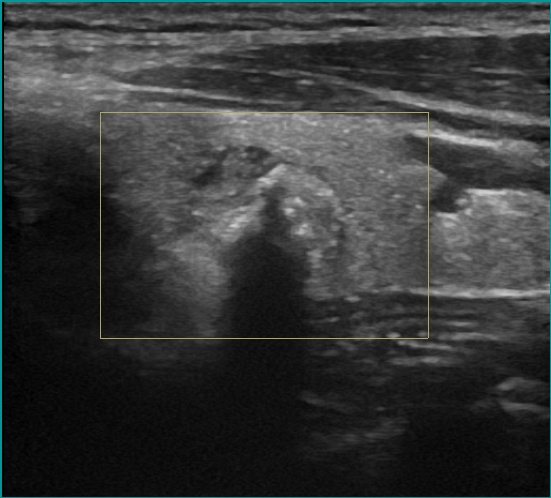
Ultrasound of the thyroid and neck.
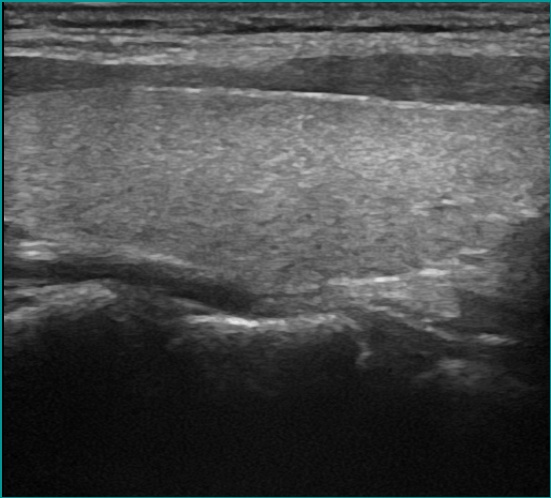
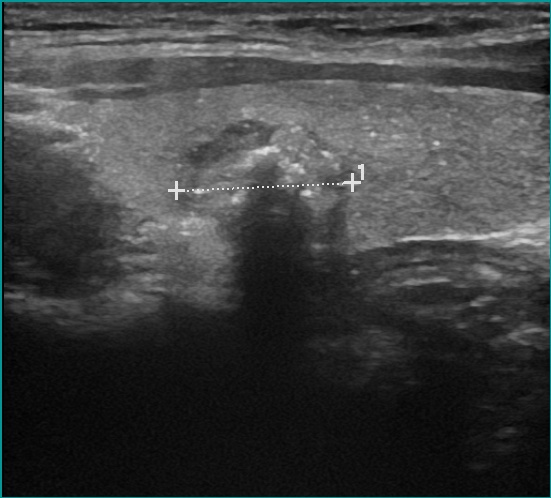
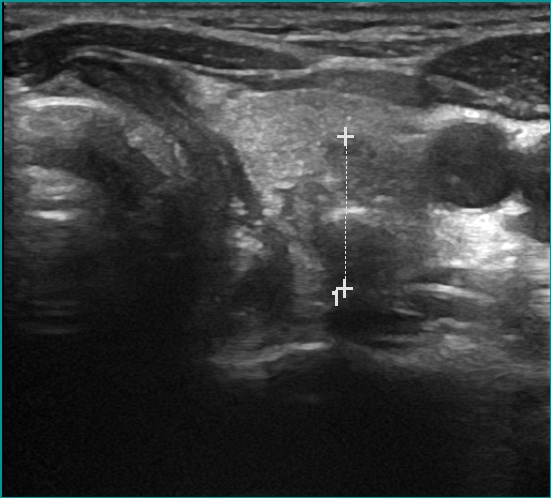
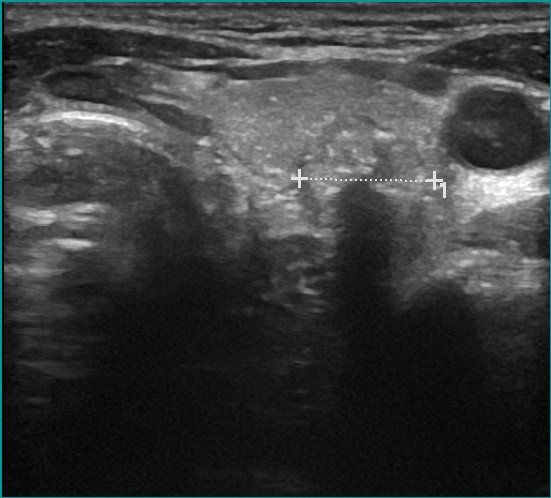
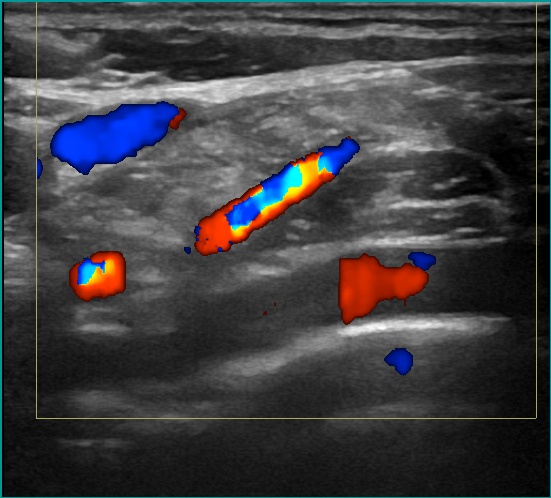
B-mode: images 2, 3, 4 and 5. Colour Doppler: image 6. Doppler: image 1. Transverse: images 4 and 5. Longitudinal: image 2. Calipers are placed on images 3, 4 and 5.
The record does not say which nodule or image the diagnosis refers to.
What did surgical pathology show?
Final histological diagnosis after thyroidectomy: malignant.